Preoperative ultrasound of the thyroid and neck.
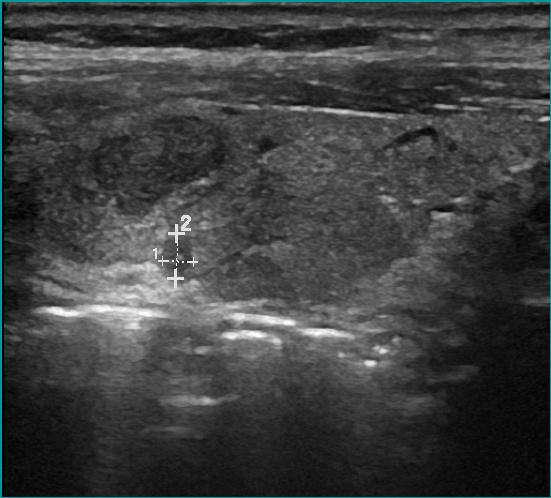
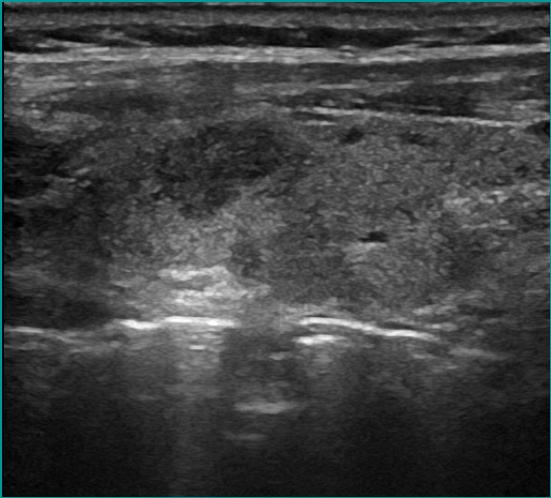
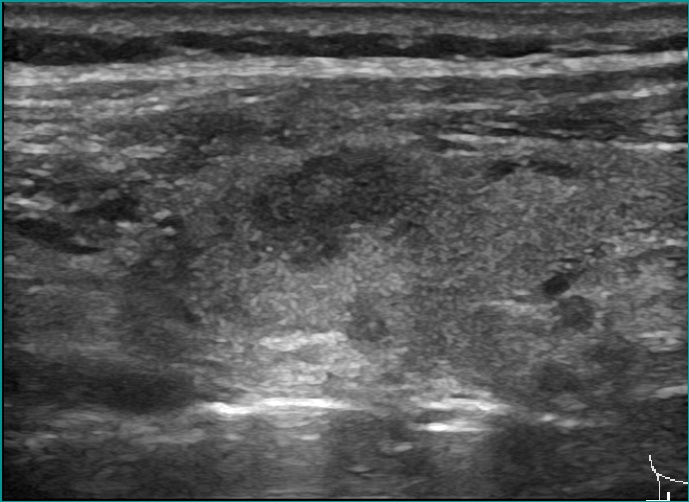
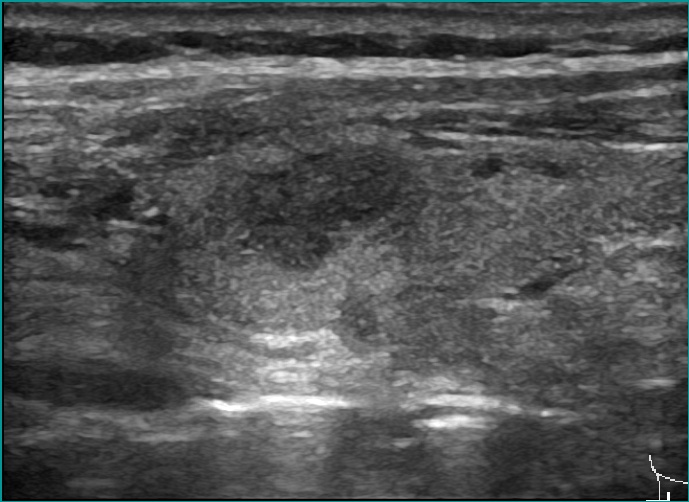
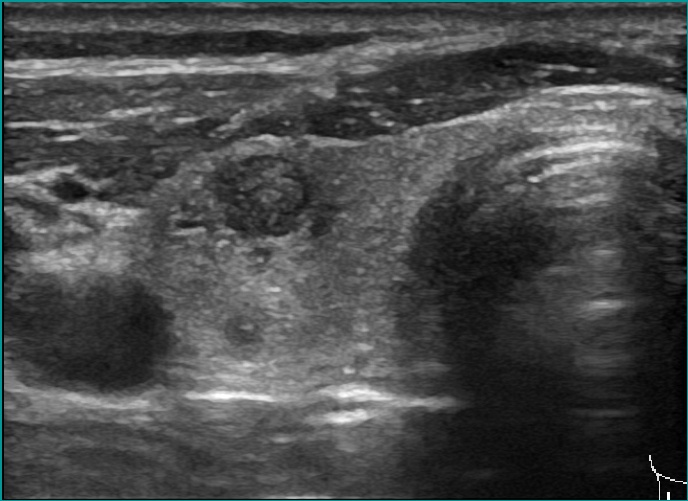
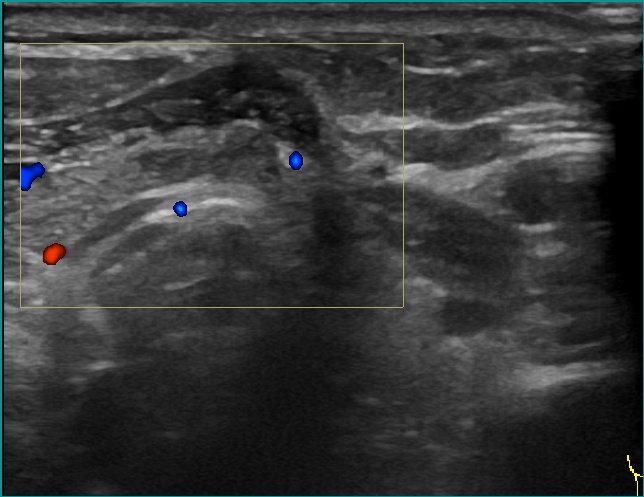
Grey-scale: images 1, 2, 3, 4 and 5. Colour flow Doppler: image 6. Transverse: image 5. Longitudinal: image 3. Calipers are placed on image 1.
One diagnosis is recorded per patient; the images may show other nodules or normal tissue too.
Pathology outcome: malignant.